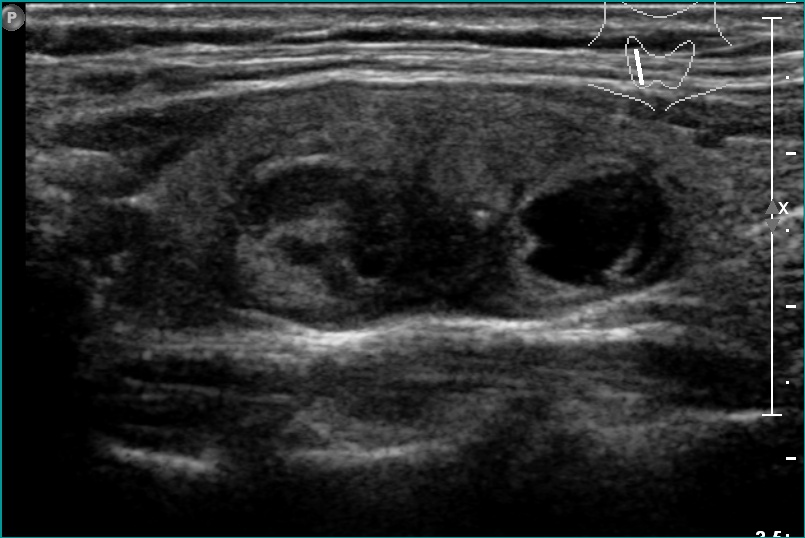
Neck ultrasound for thyroid disease.
Image 1: B-mode, longitudinal.
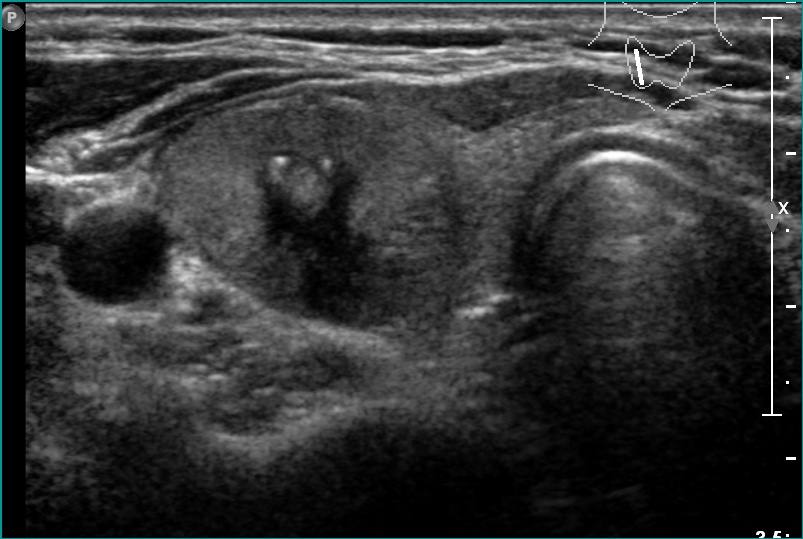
Image 2: B-mode.
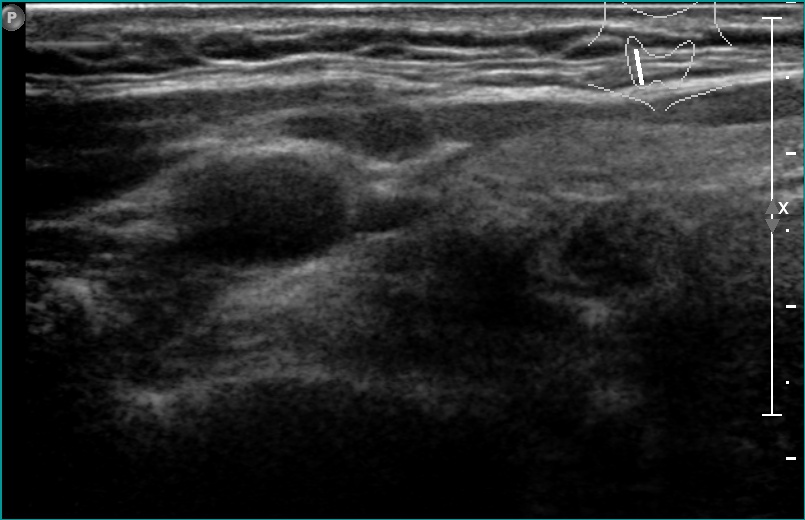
Image 3: B-mode.
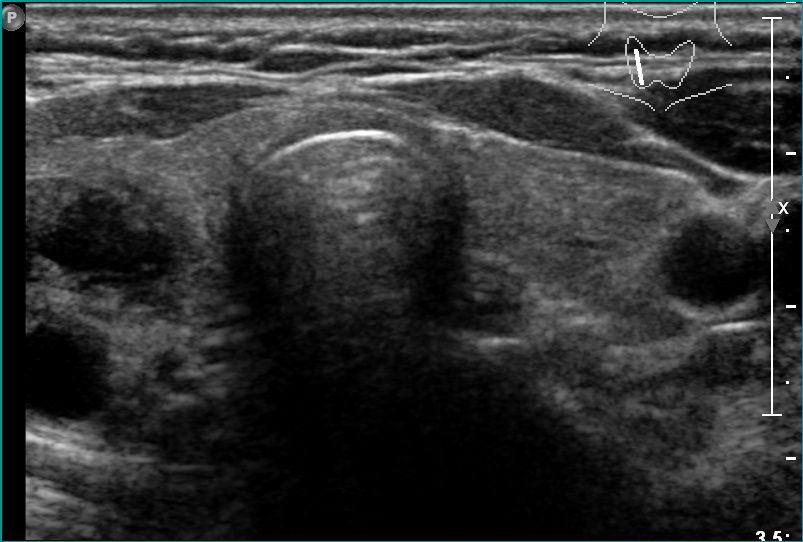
Image 4: B-mode.
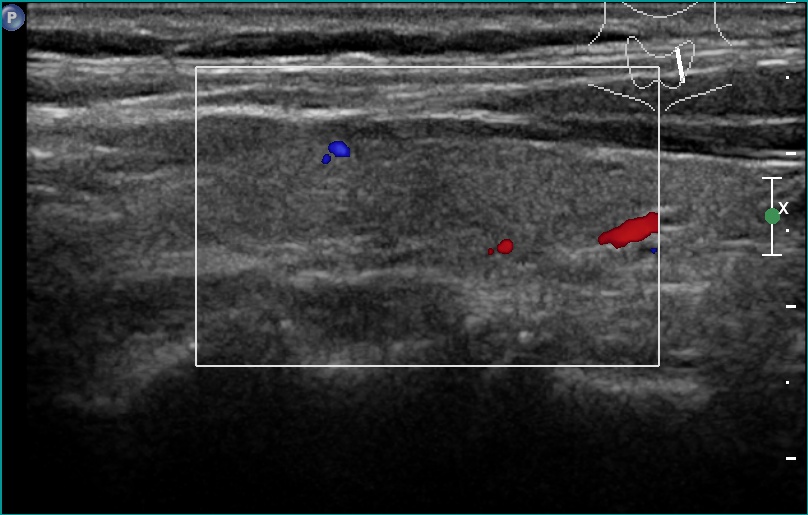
Image 5: Colour flow Doppler.
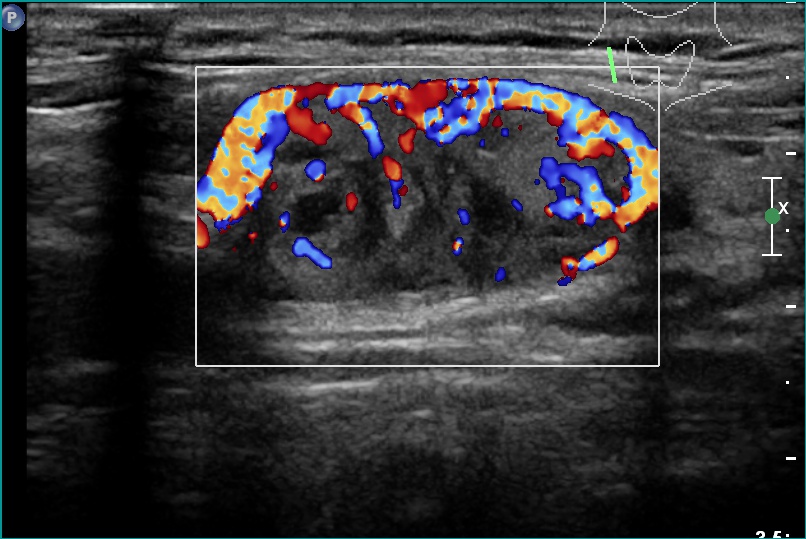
Image 6: Colour flow Doppler.
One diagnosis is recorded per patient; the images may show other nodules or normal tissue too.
Postoperative pathology: malignant.